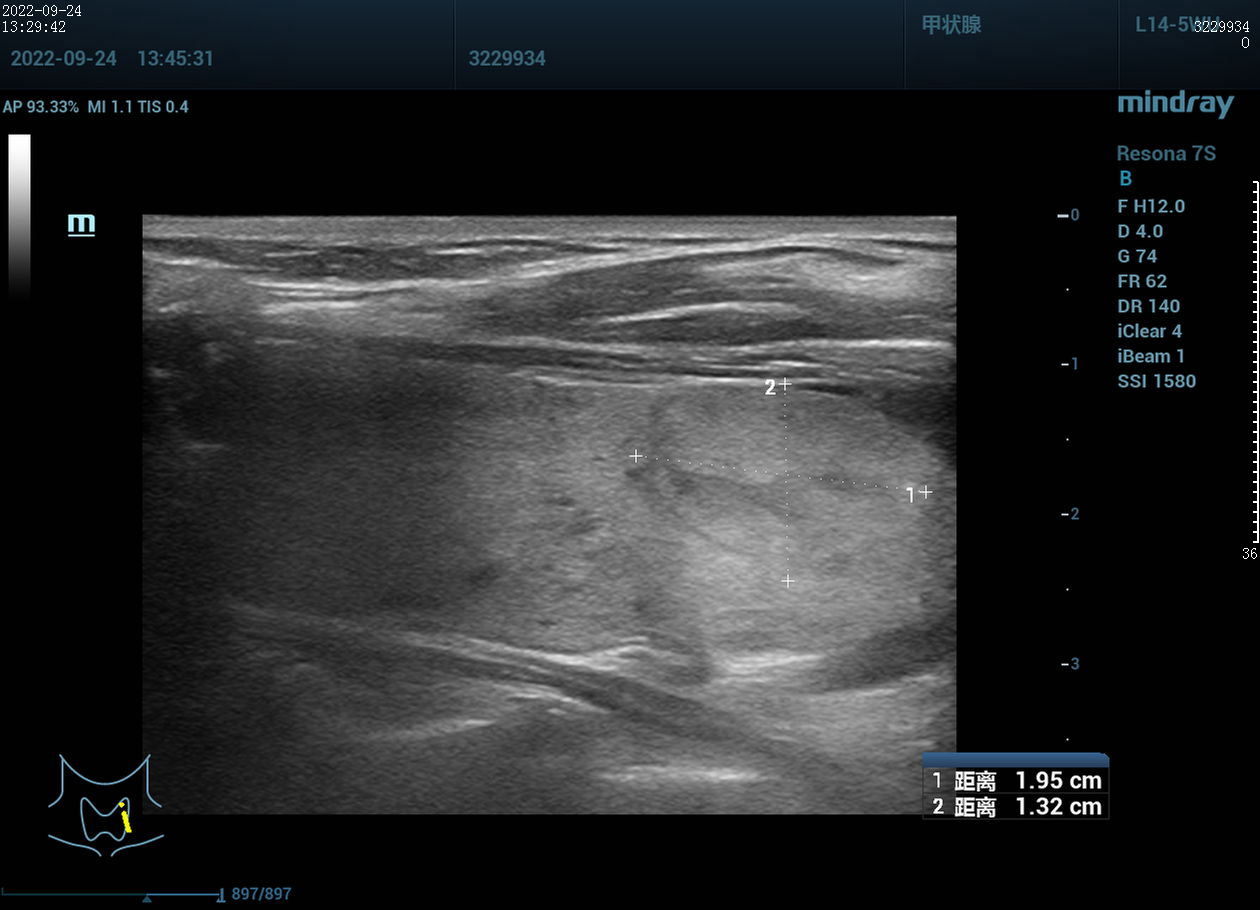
Thyroid and neck sonography.
Image 1: Grey-scale, with calipers.
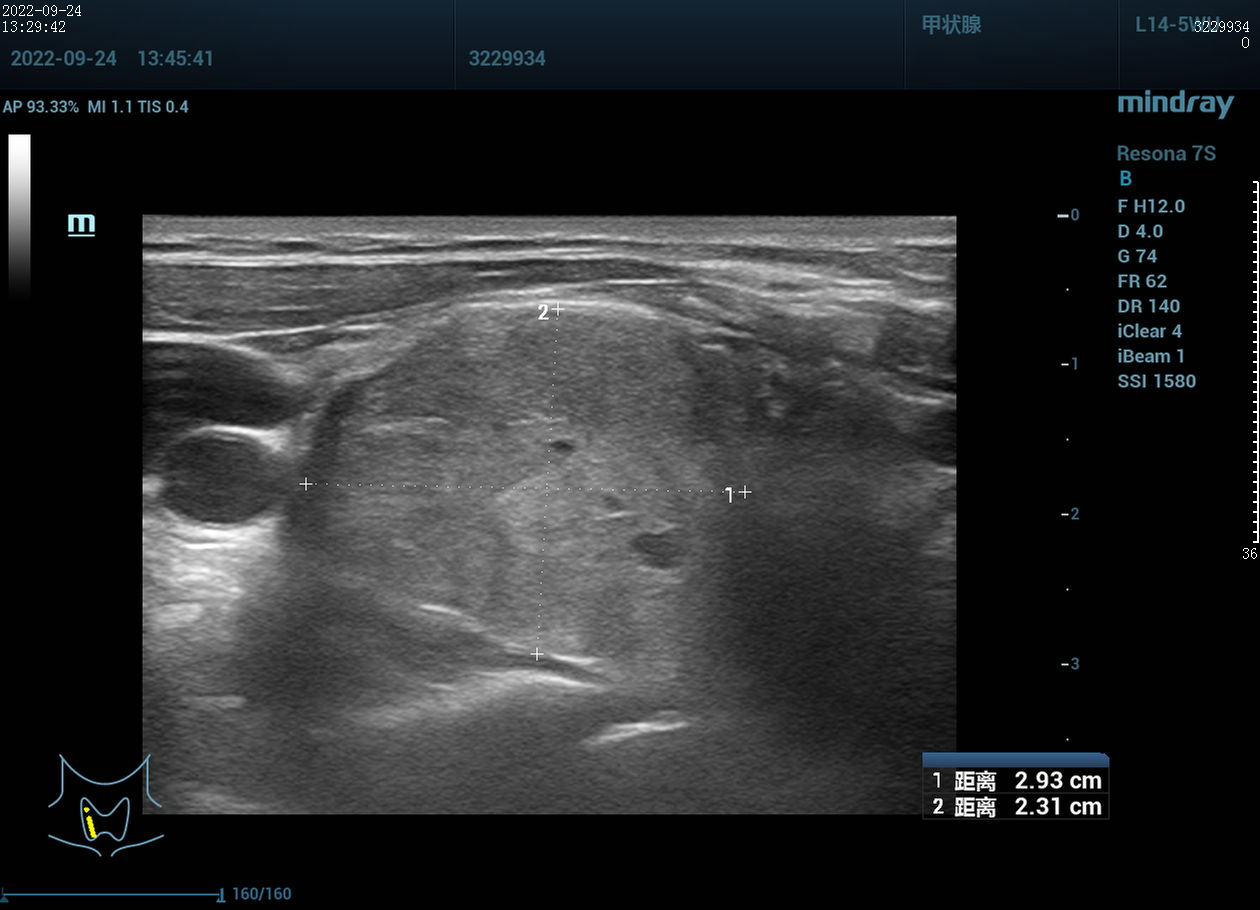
Image 2: Grey-scale, with calipers.
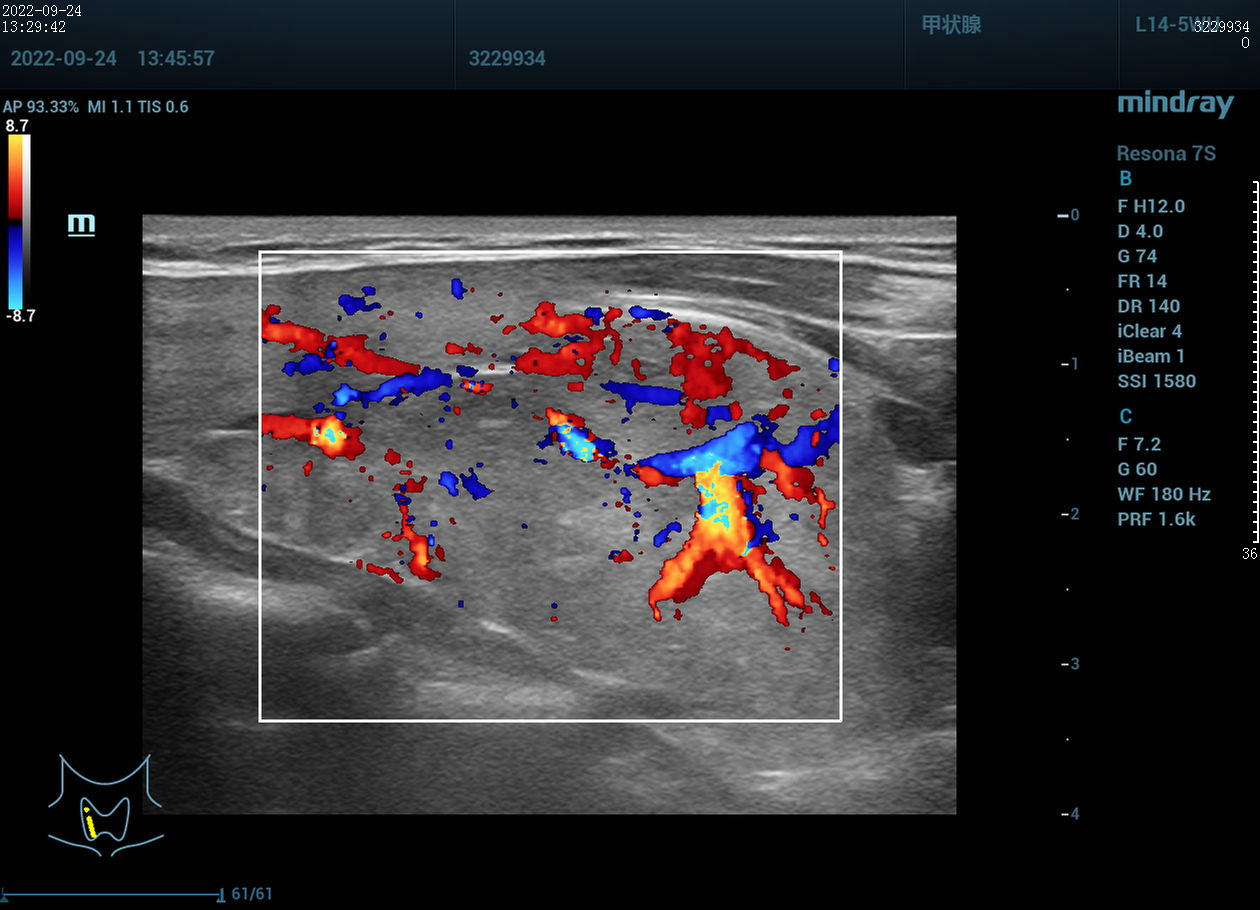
Image 3: Colour Doppler, longitudinal.
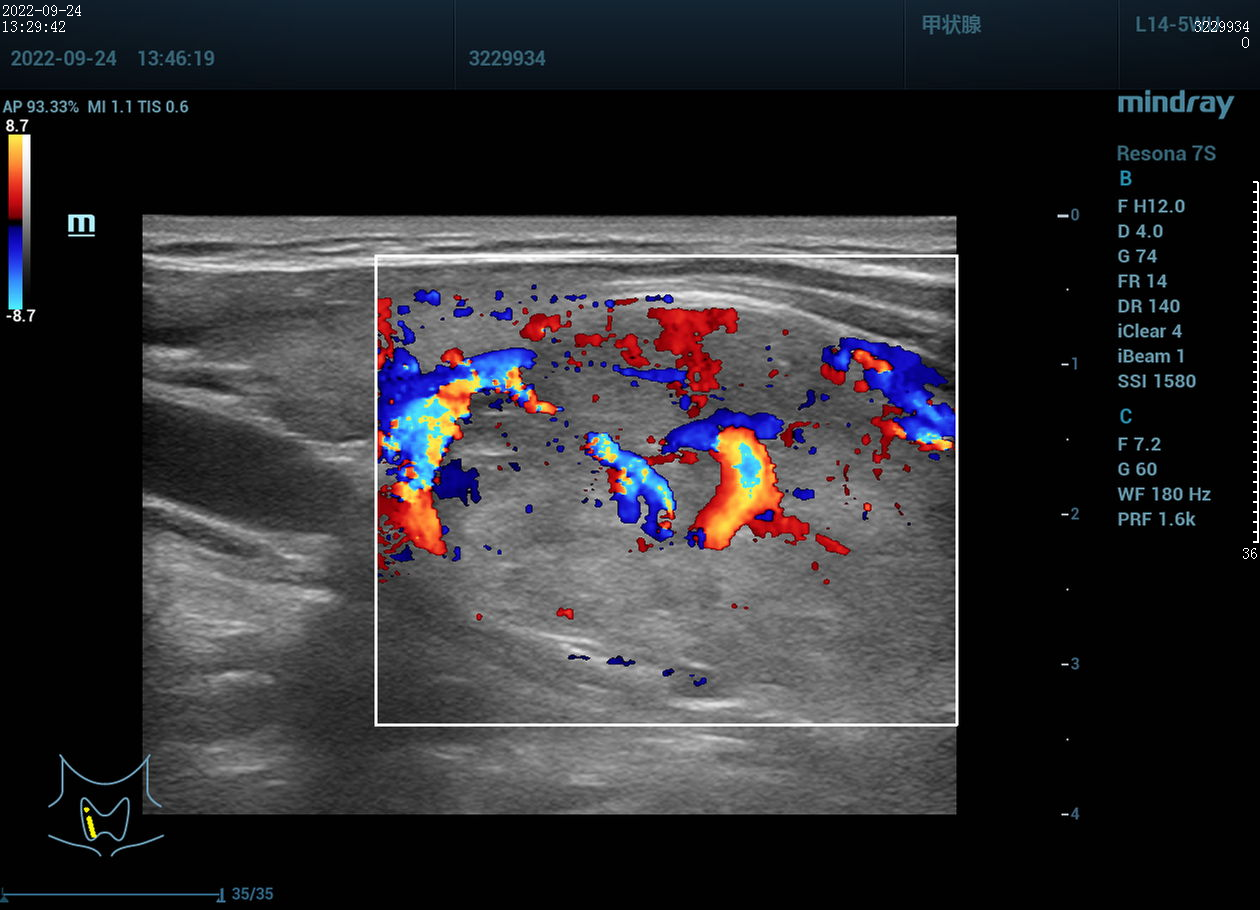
Image 4: Colour Doppler, longitudinal.
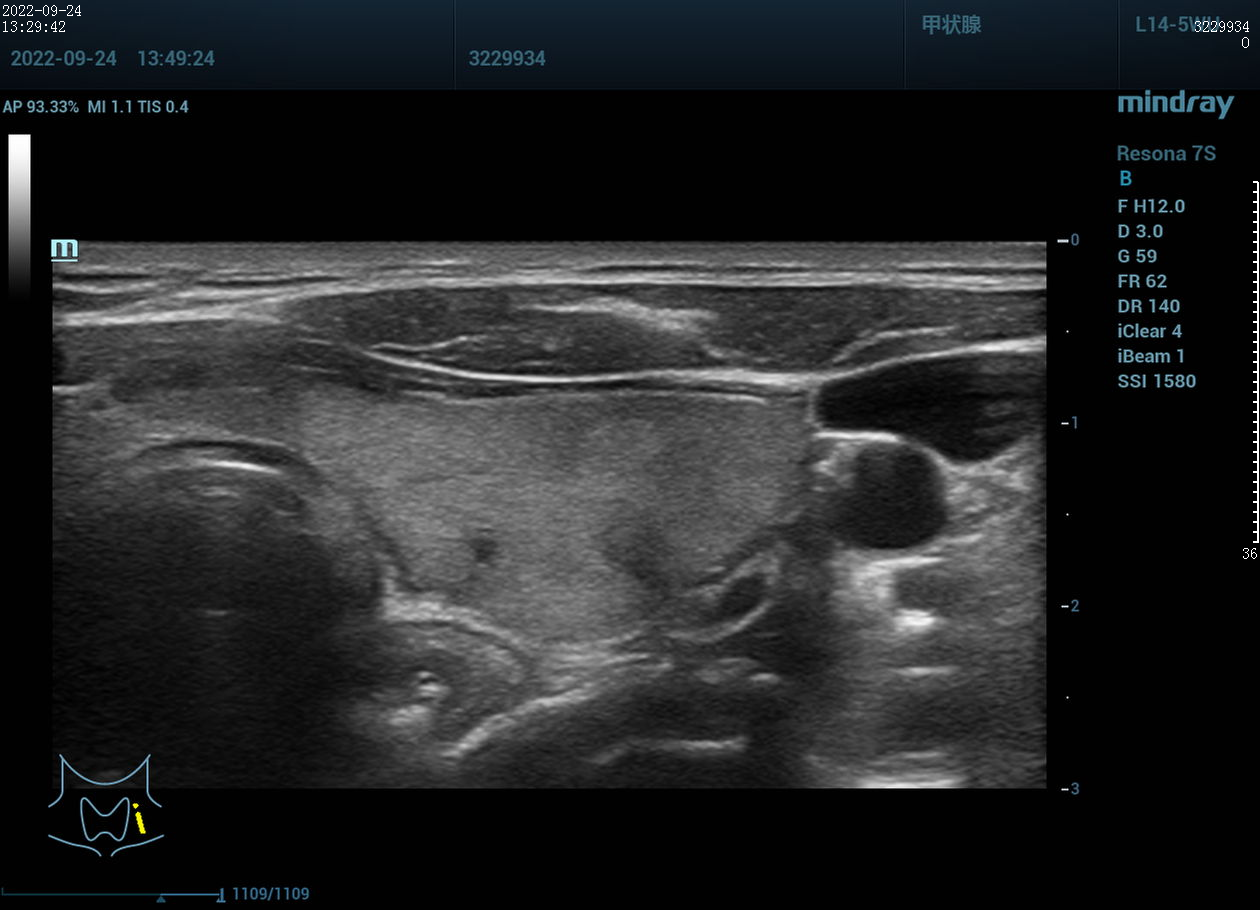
Image 5: Grey-scale.
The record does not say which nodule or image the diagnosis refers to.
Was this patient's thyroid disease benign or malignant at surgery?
Malignant.